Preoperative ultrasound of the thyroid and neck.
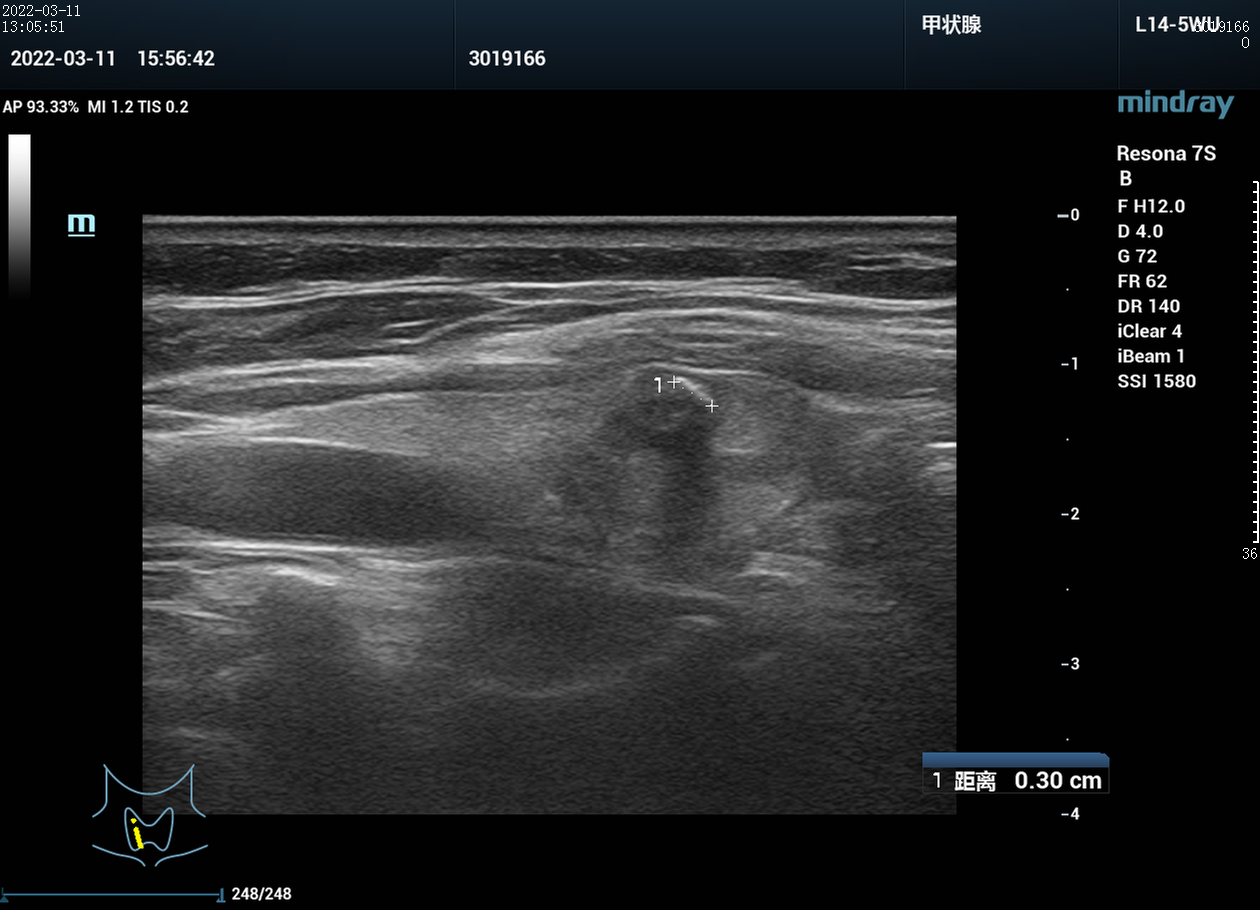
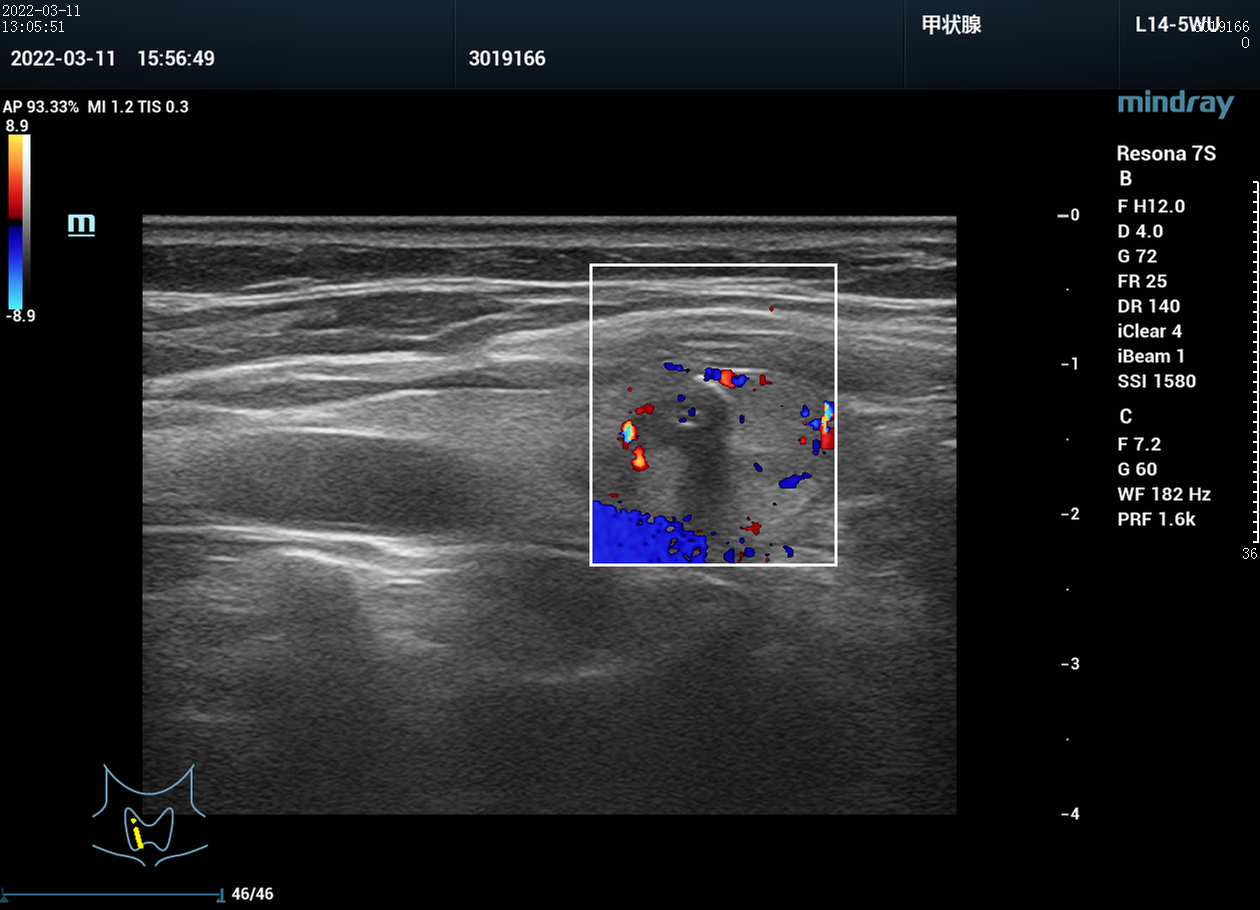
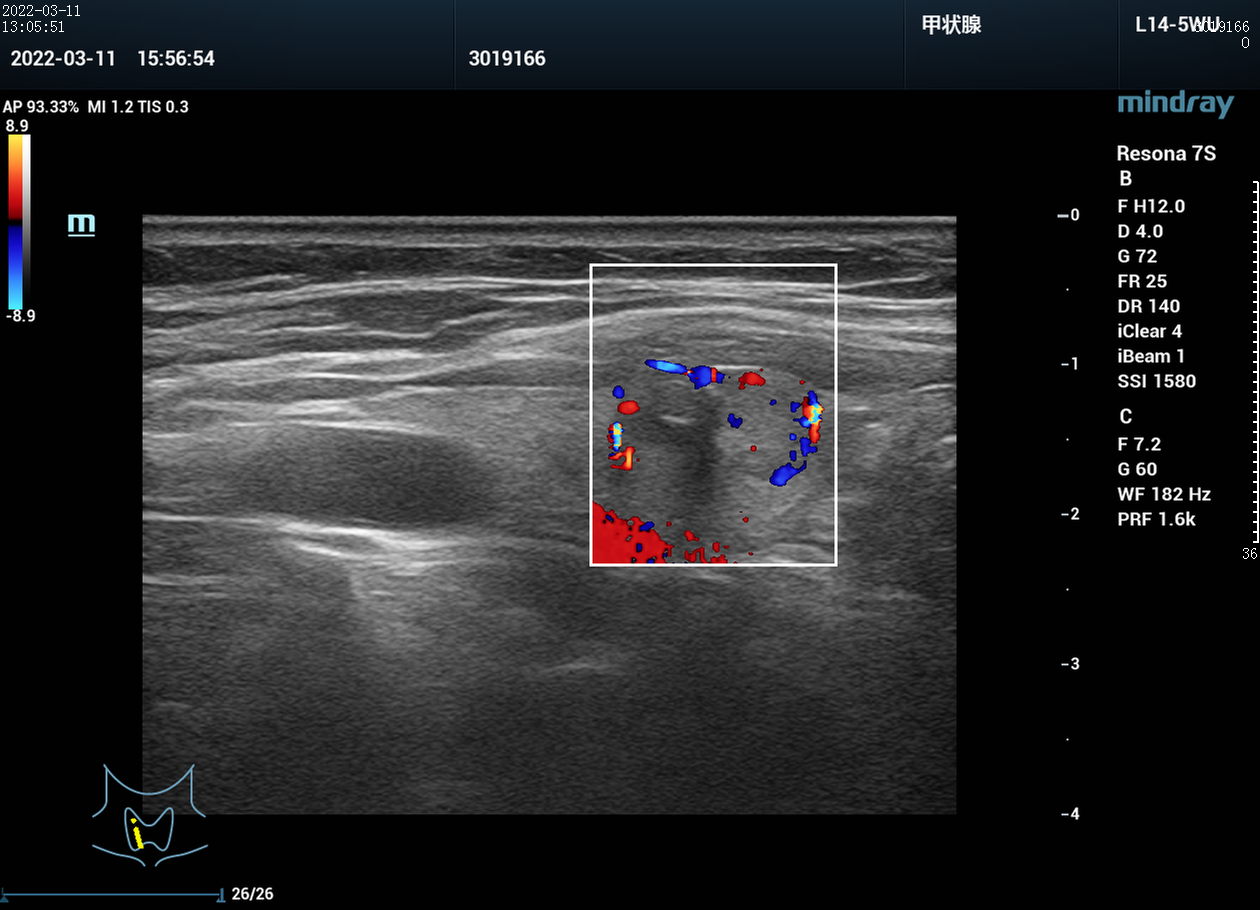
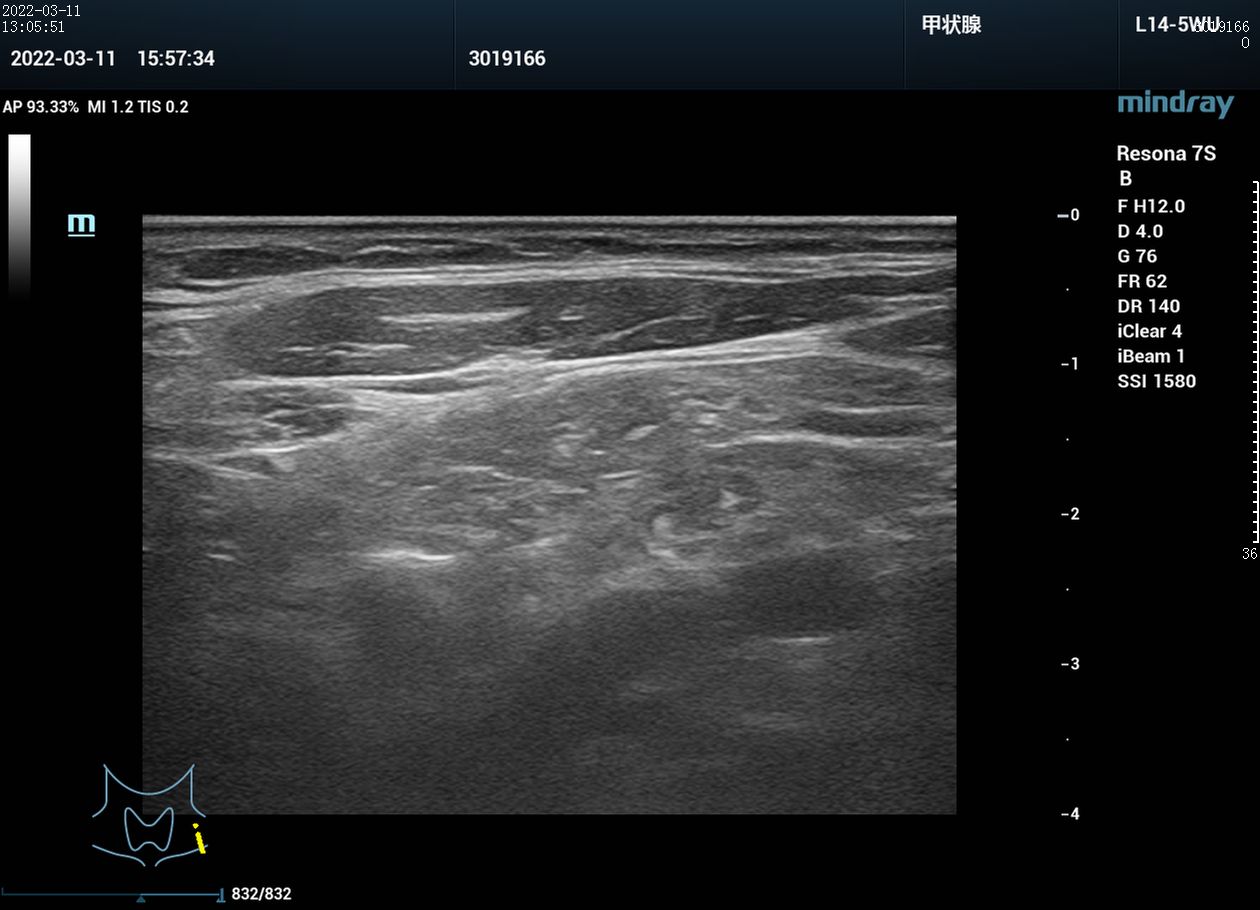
B-mode: images 1 and 4. Colour Doppler: images 2 and 3. Longitudinal: images 1, 2 and 3. Calipers on image 1.
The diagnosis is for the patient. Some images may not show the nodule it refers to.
Final histological diagnosis after thyroidectomy: benign.